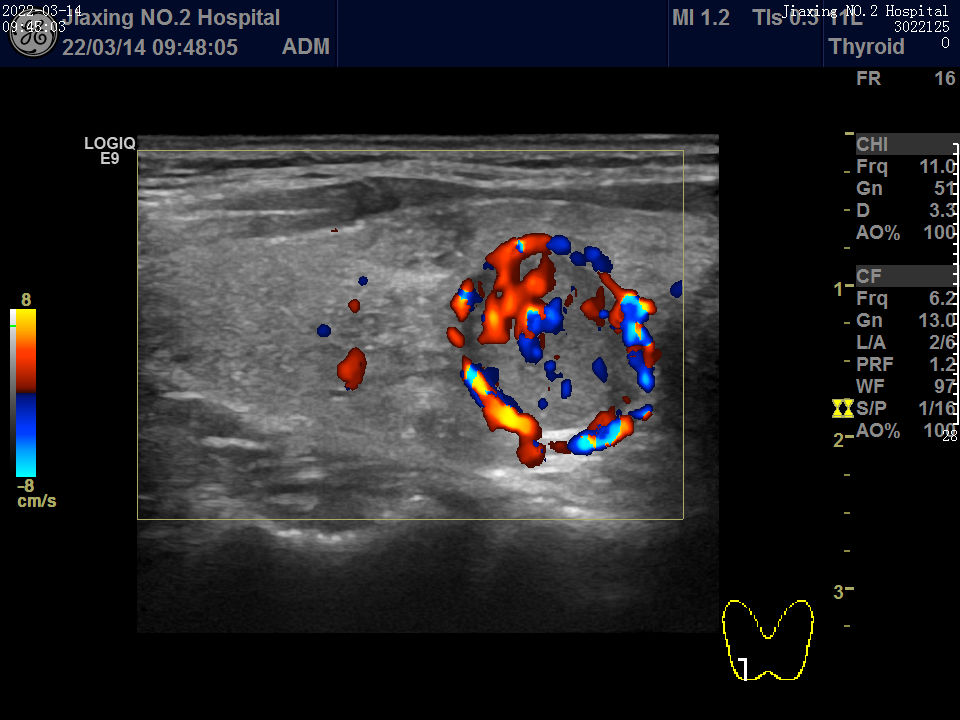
Thyroid and neck sonography.
Image 1: Colour Doppler, longitudinal.
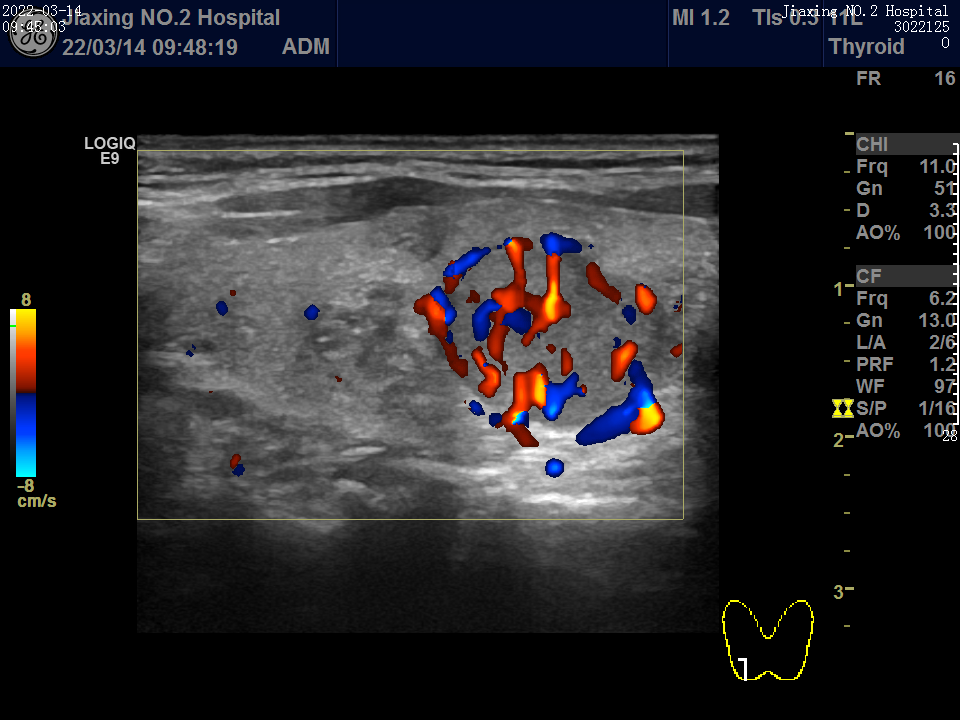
Image 2: Colour Doppler.
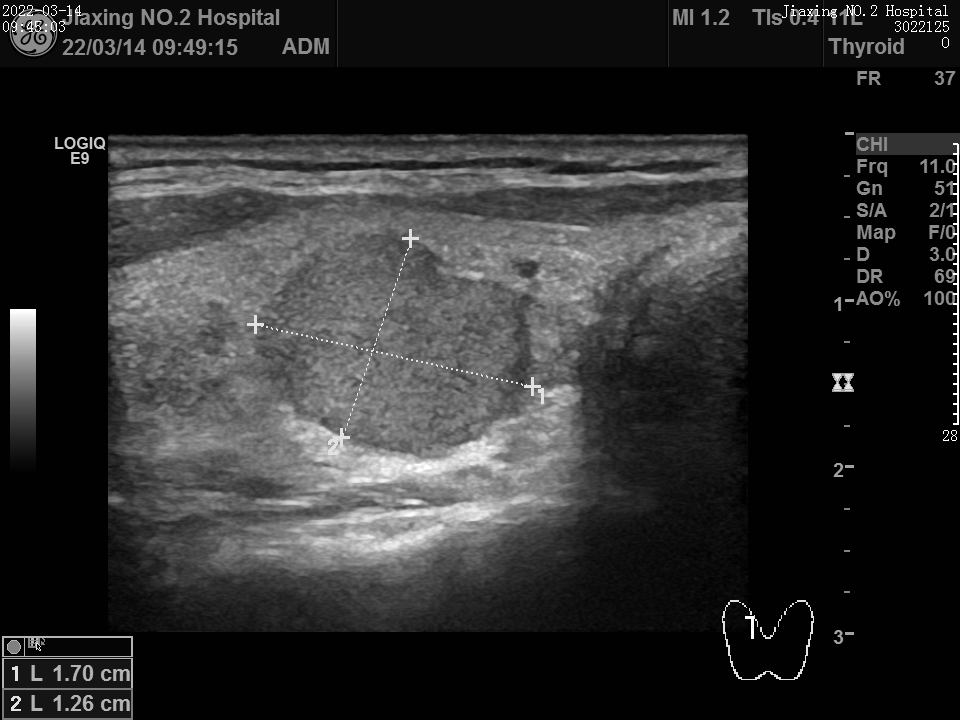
Image 3: Grey-scale, calipers placed.
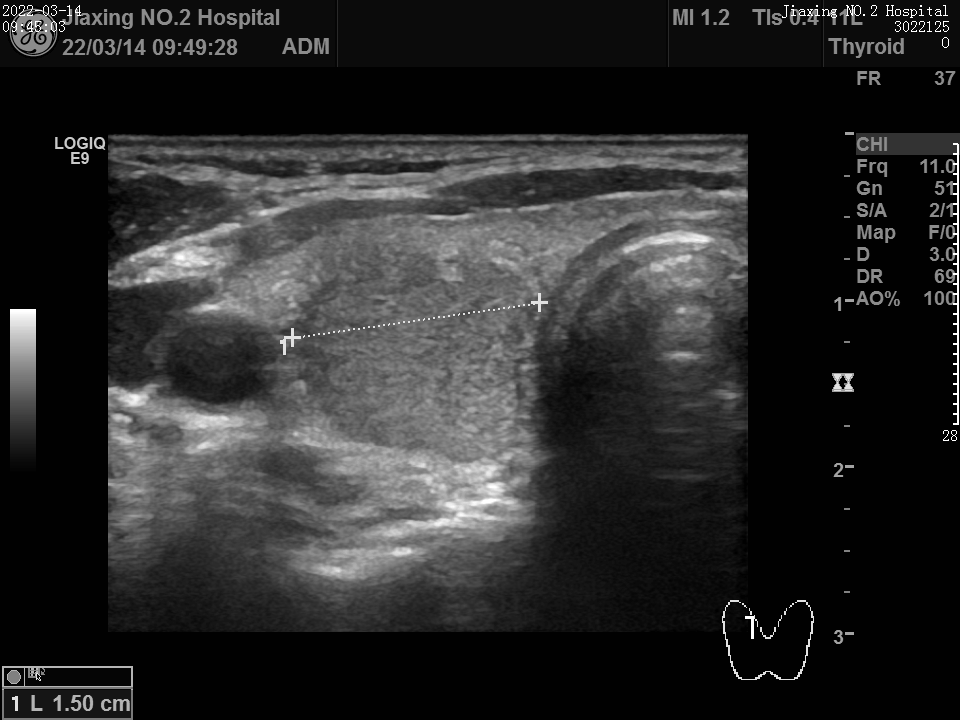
Image 4: Grey-scale, transverse, calipers placed.
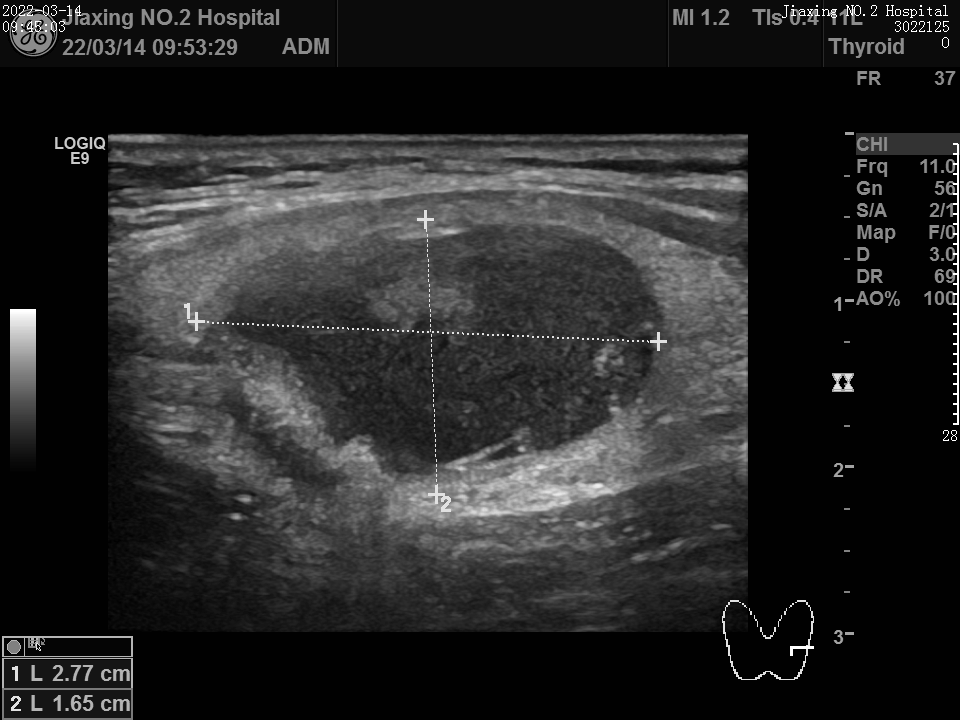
Image 5: Grey-scale, calipers placed.
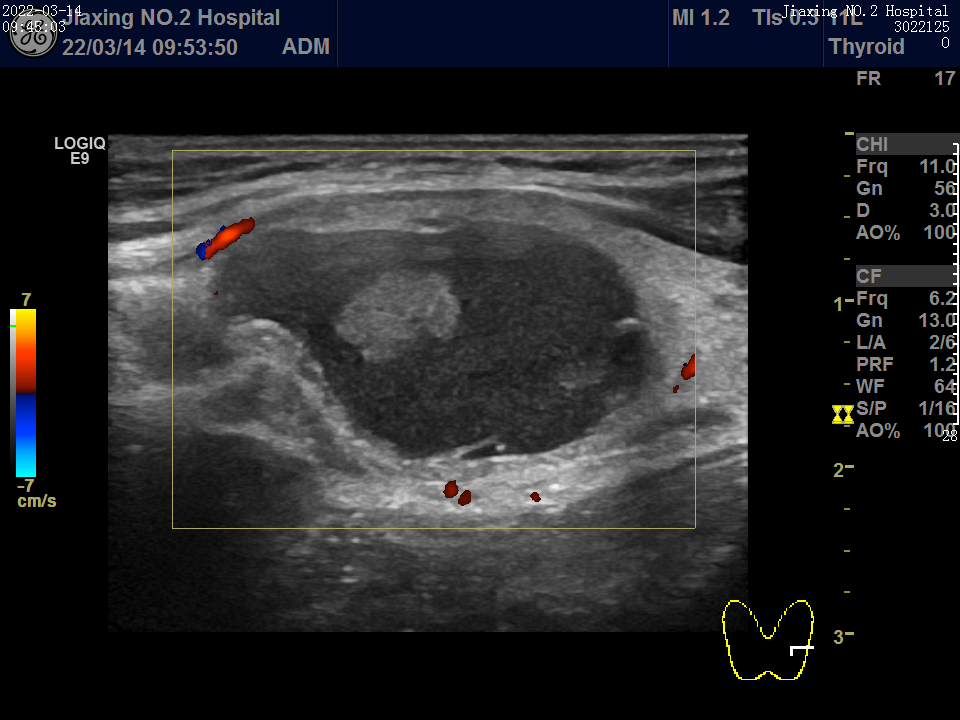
Image 6: Colour Doppler.
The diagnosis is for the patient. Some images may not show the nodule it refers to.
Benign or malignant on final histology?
Benign.